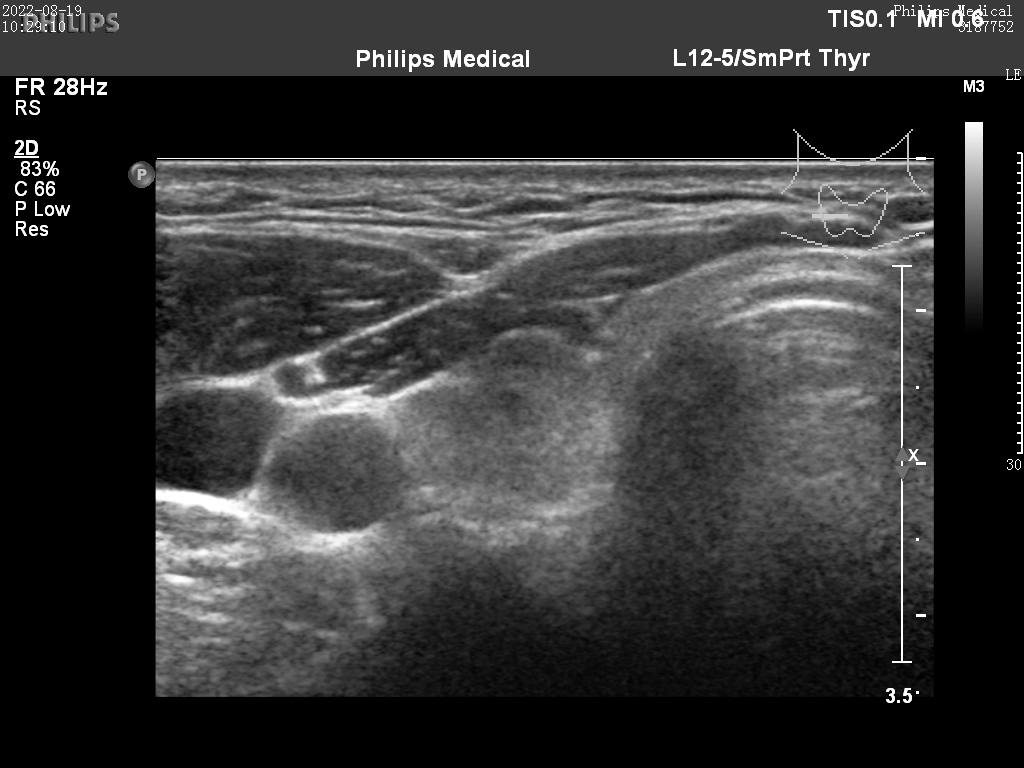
Thyroid and neck sonography.
Image 1: Grey-scale.
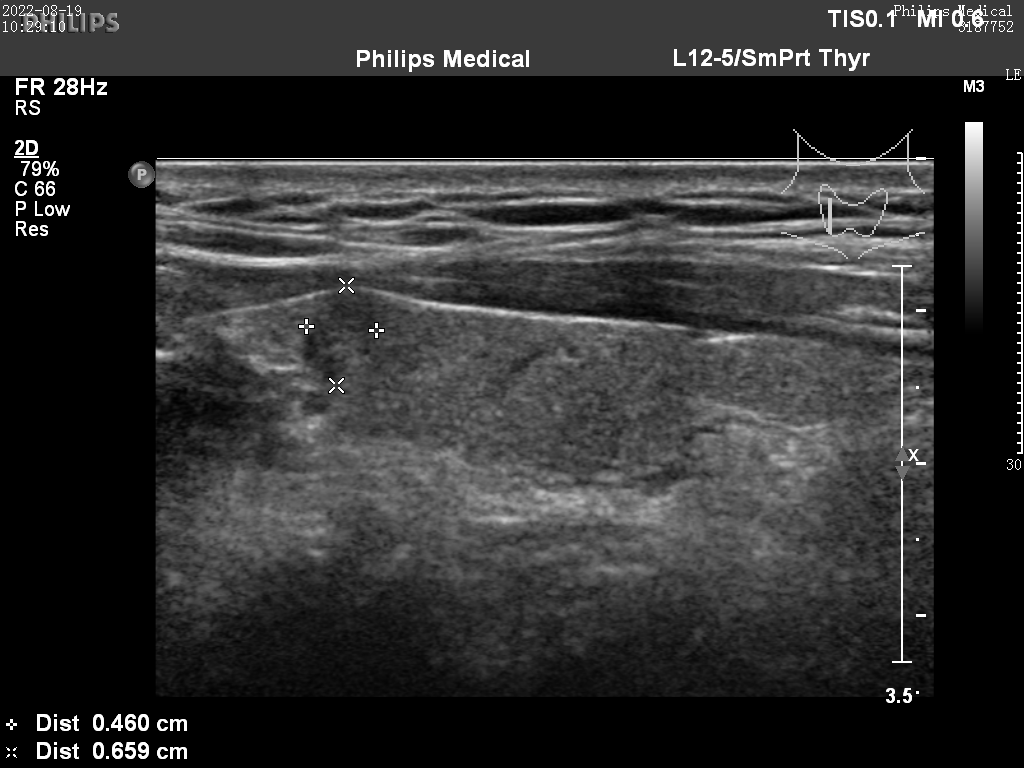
Image 2: Grey-scale, longitudinal, calipers placed.
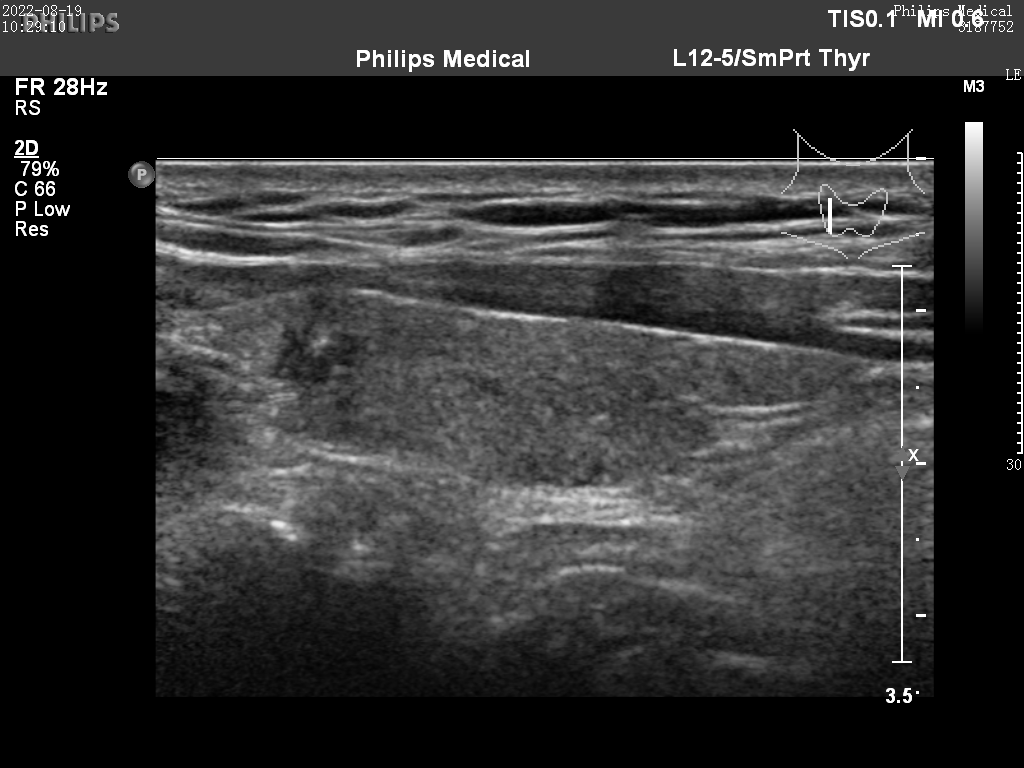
Image 3: Grey-scale, longitudinal.
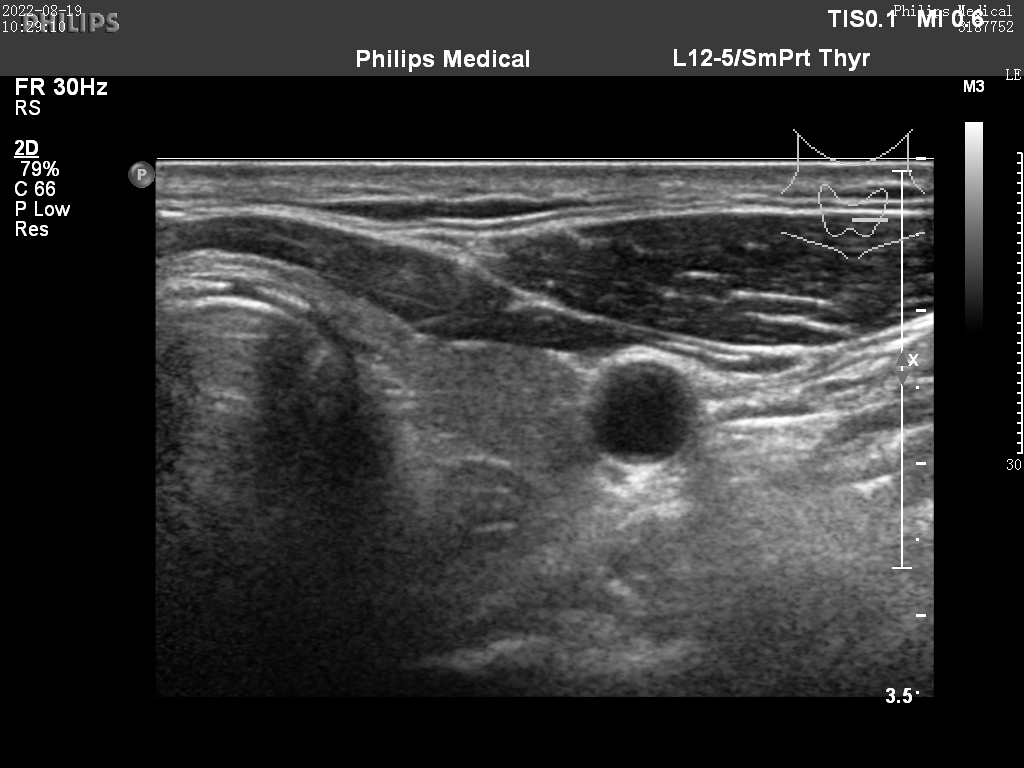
Image 4: Grey-scale, transverse.
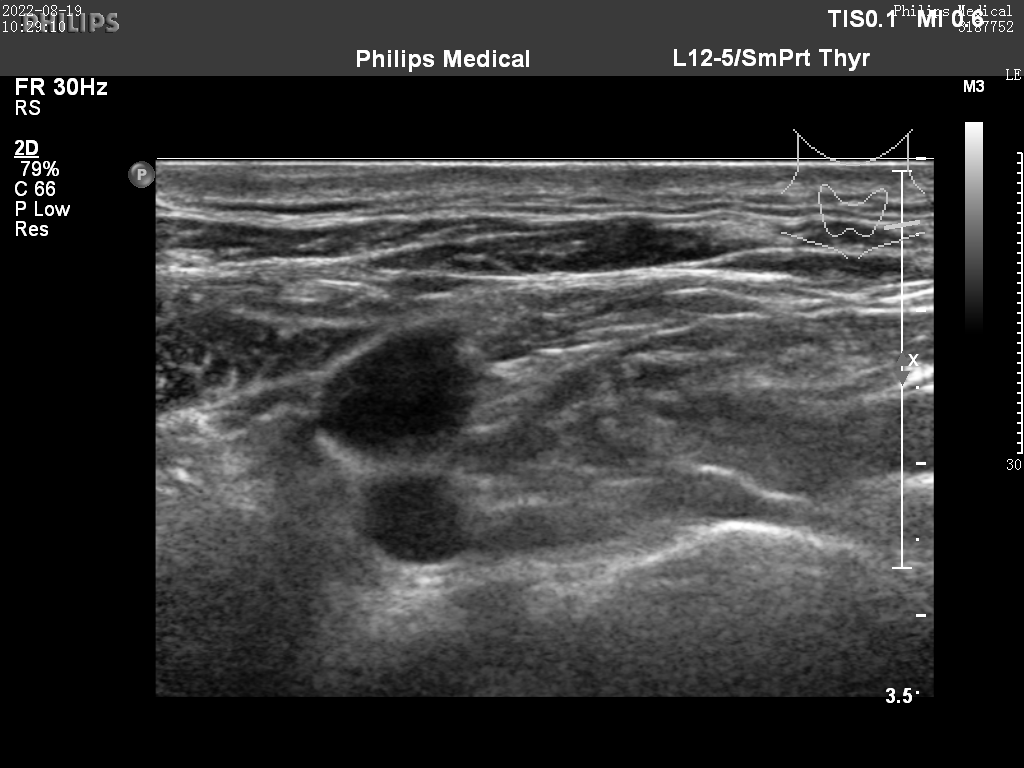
Image 5: Grey-scale.
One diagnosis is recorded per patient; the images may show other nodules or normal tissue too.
Pathology outcome: malignant.